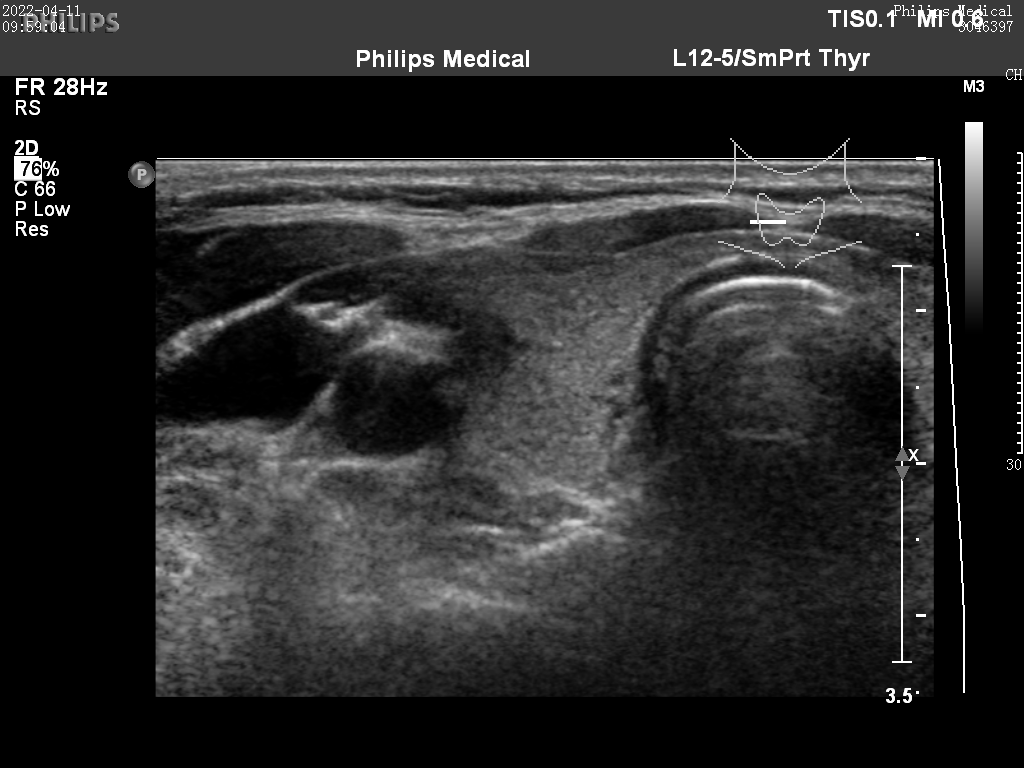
Neck ultrasound for thyroid disease.
Image 1: B-mode, transverse.
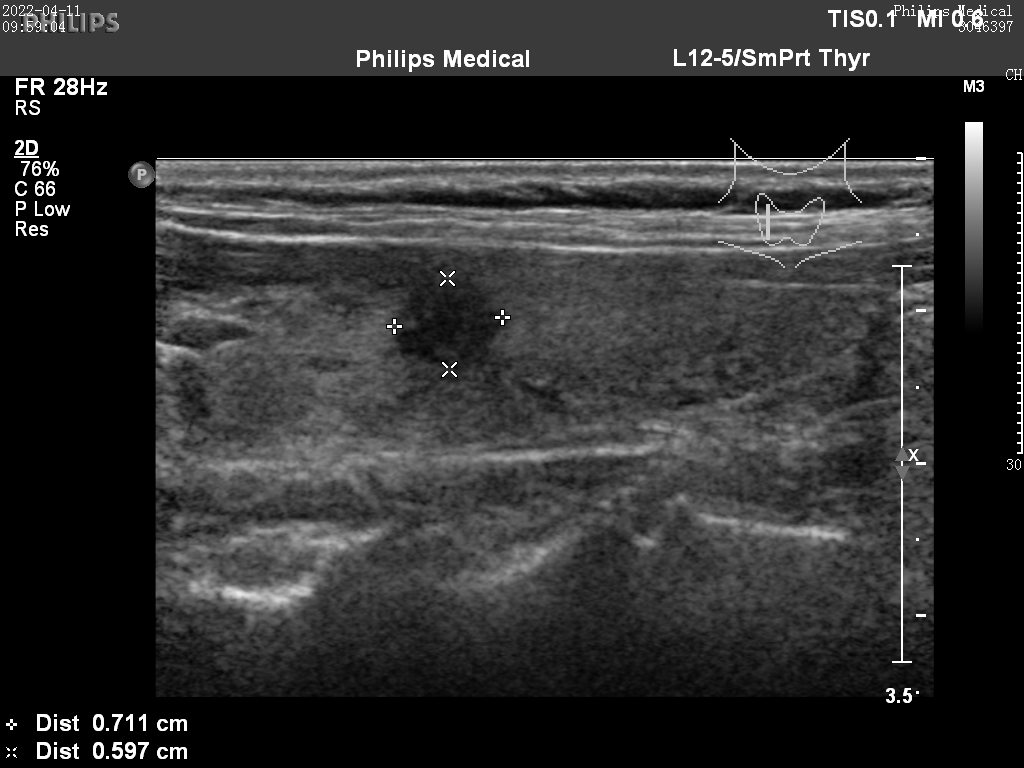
Image 2: B-mode, longitudinal, with calipers.
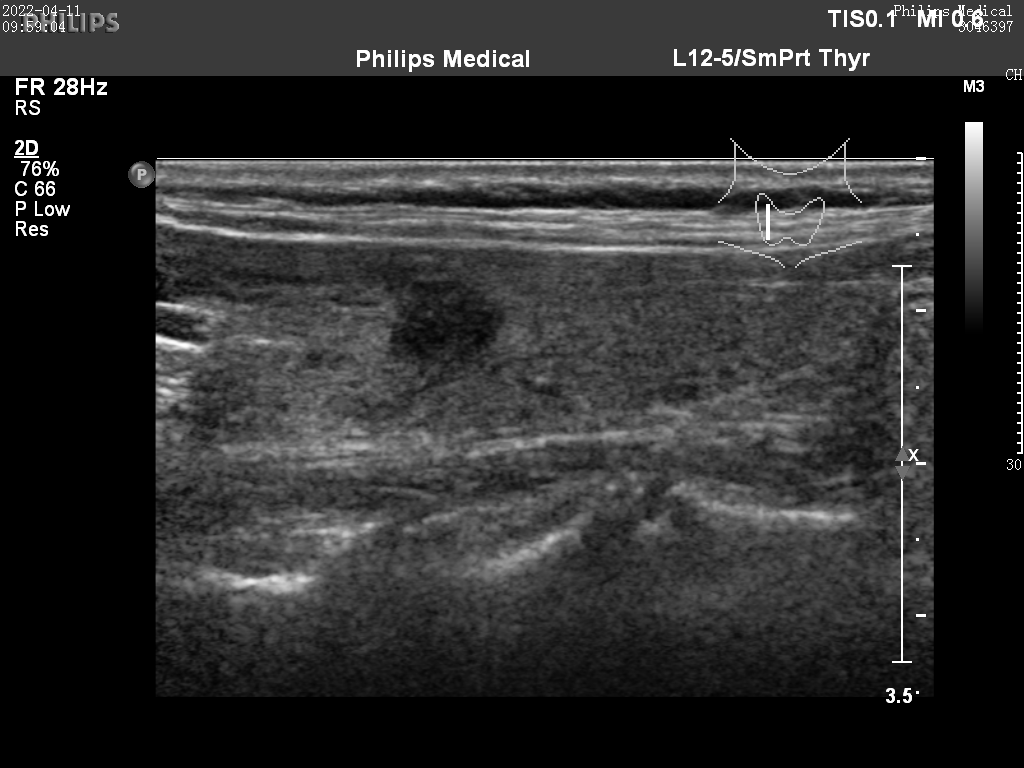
Image 3: B-mode, longitudinal.
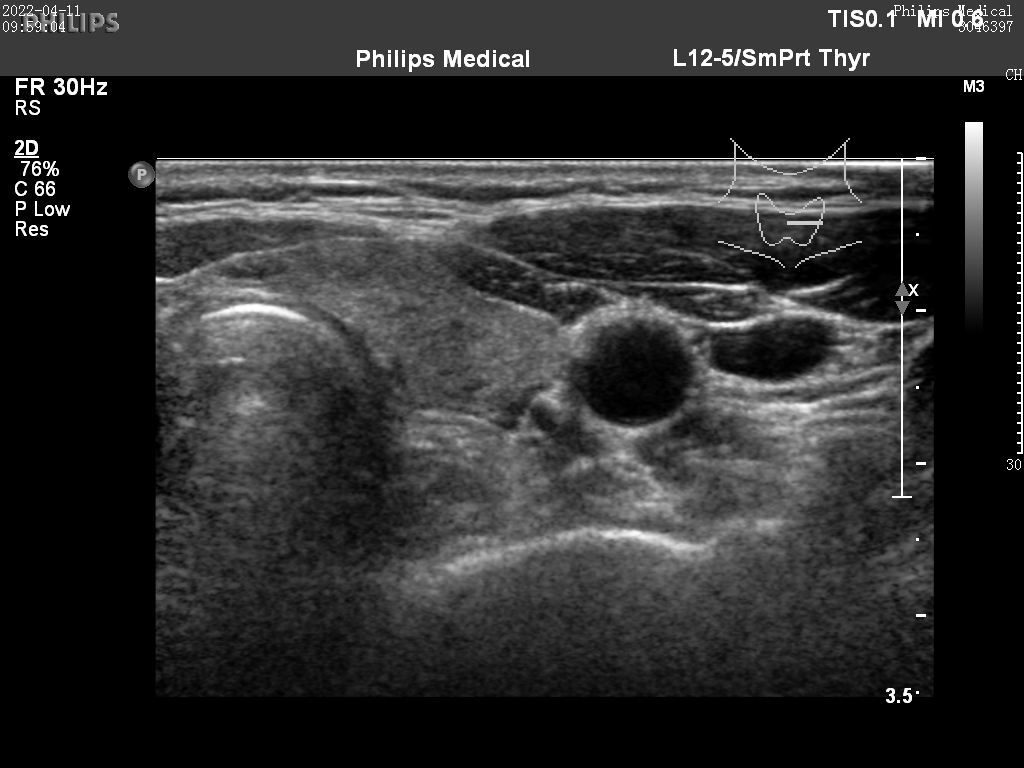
Image 4: B-mode, transverse.
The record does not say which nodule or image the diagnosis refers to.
The patient had thyroid surgery, and histology showed a malignant tumour.